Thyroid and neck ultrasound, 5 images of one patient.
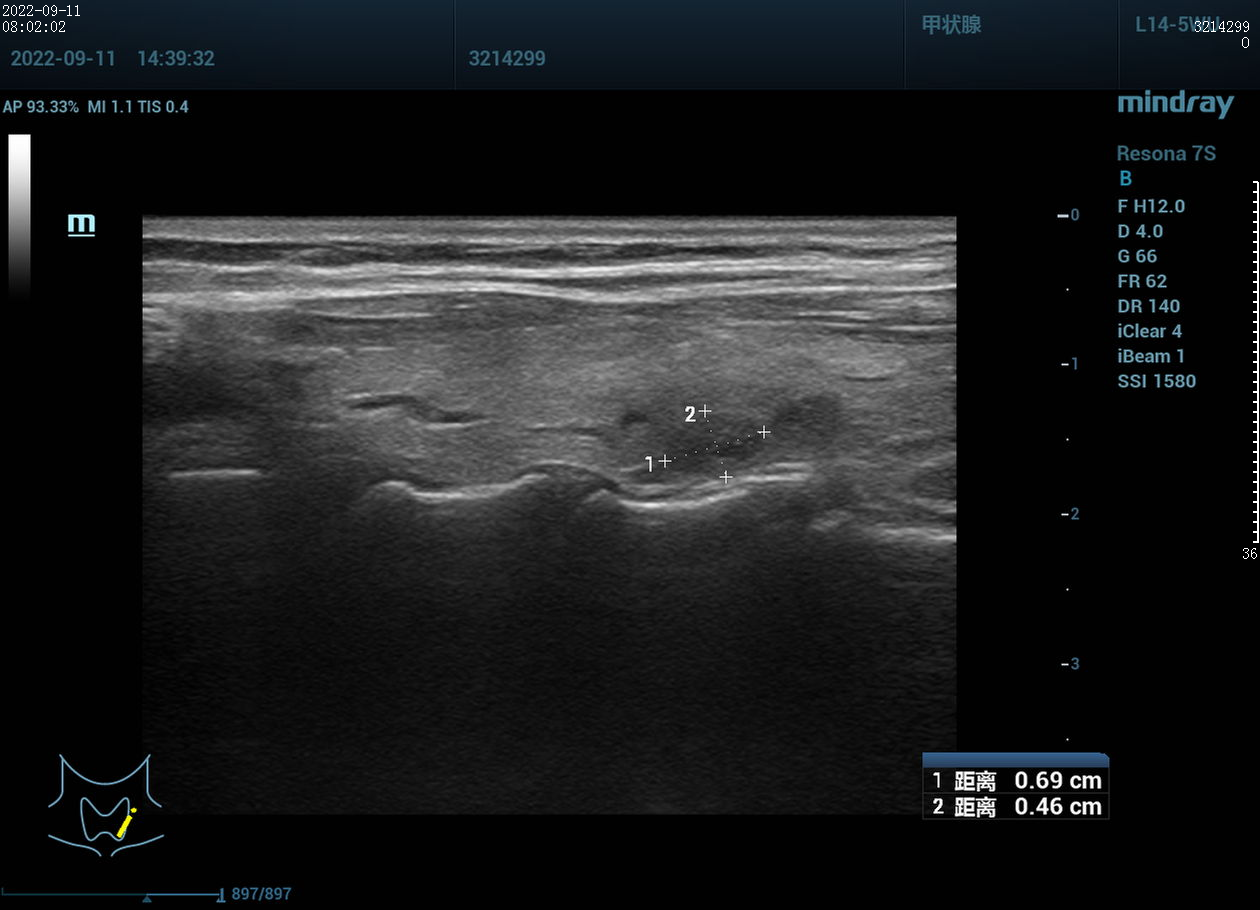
Image 1: Grey-scale, with calipers.
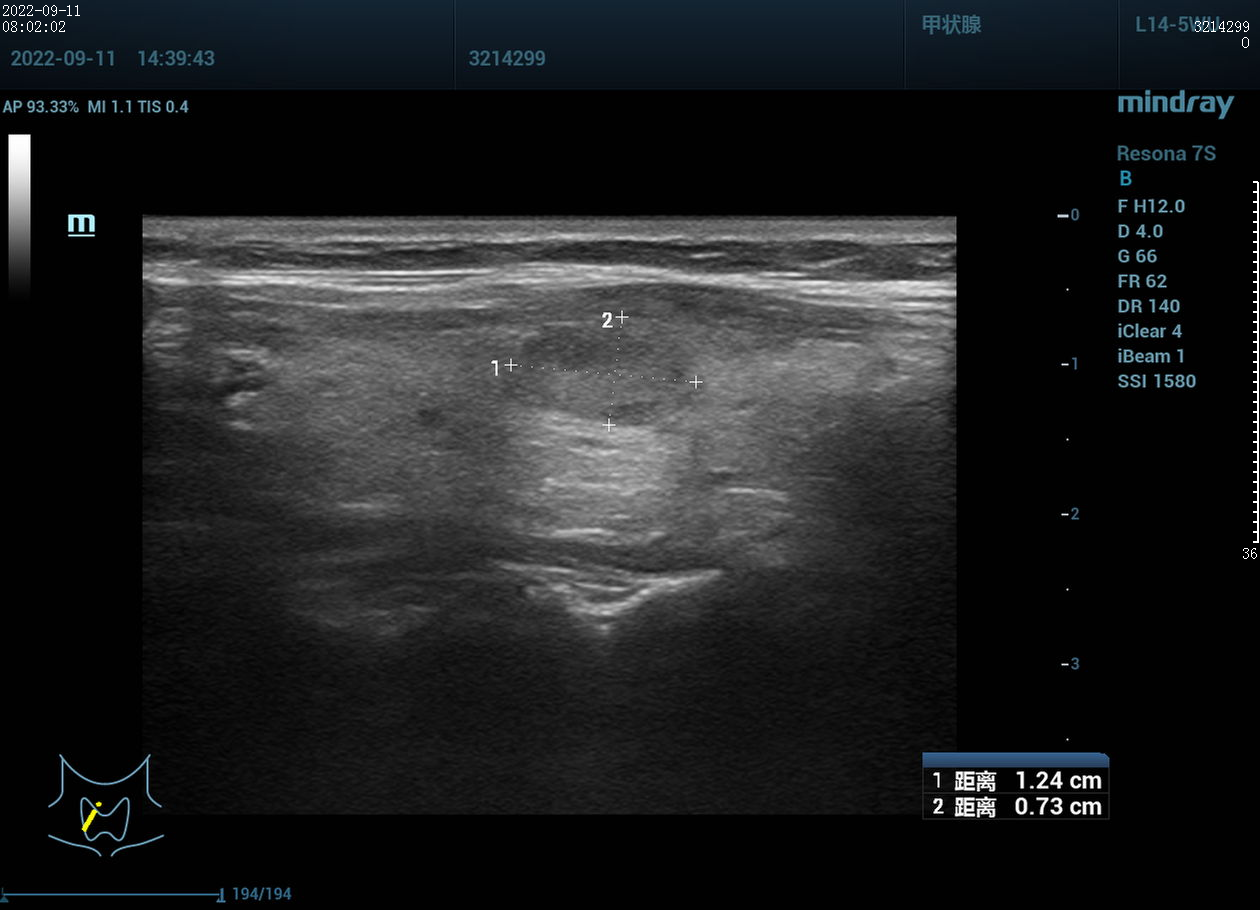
Image 2: Grey-scale, with calipers.
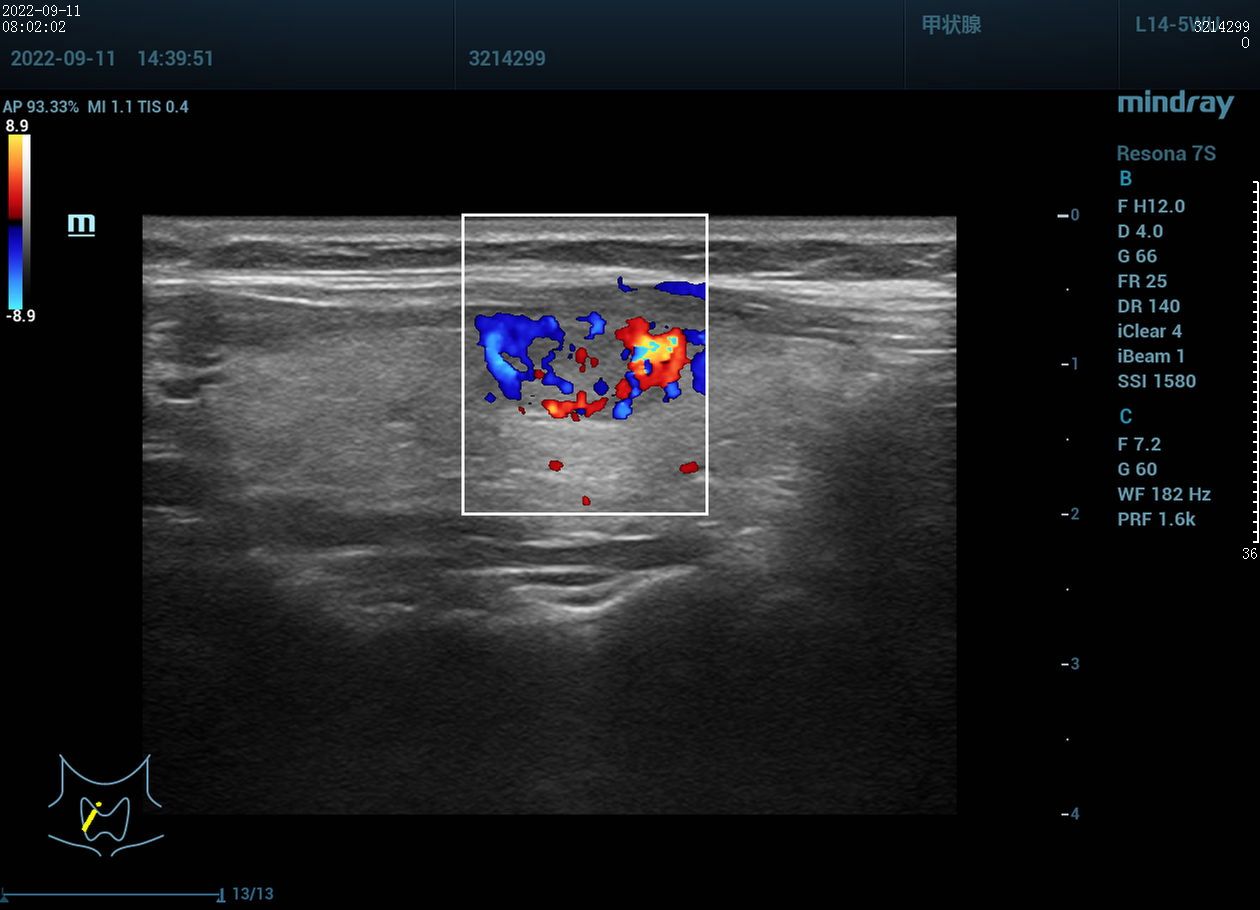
Image 3: Colour Doppler.
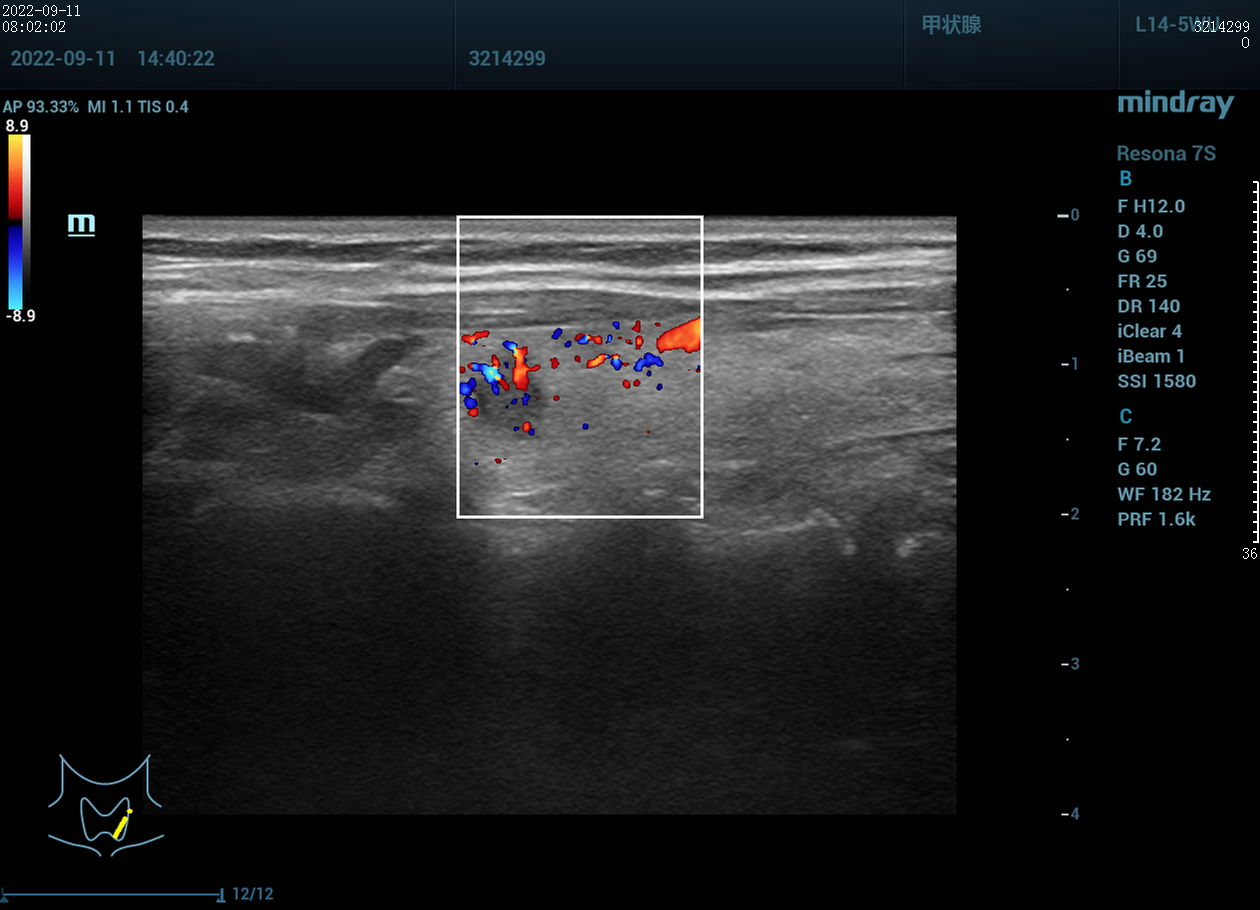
Image 4: Colour Doppler.
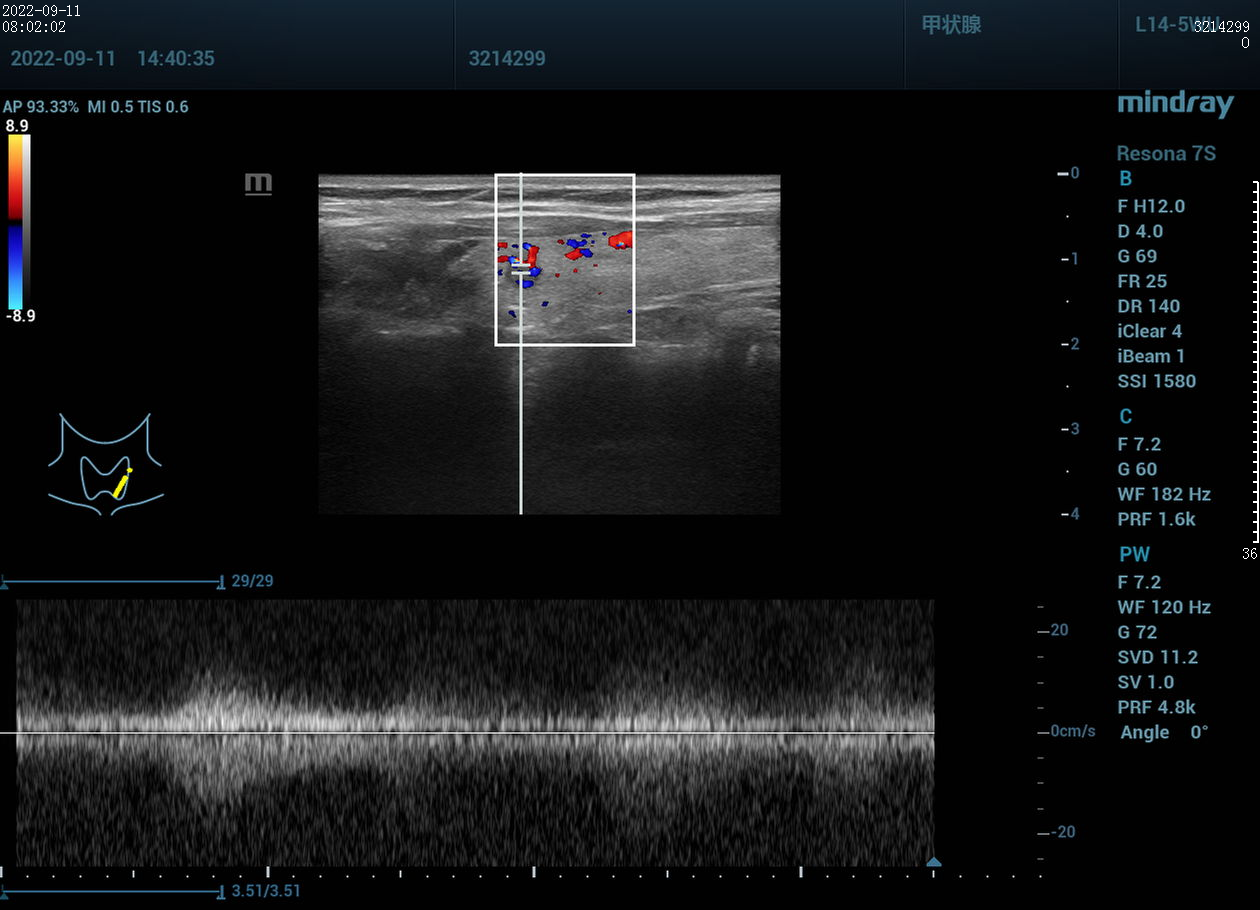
Image 5: Colour Doppler.
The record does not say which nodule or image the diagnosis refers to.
The thyroid tissue removed at surgery was malignant on histology.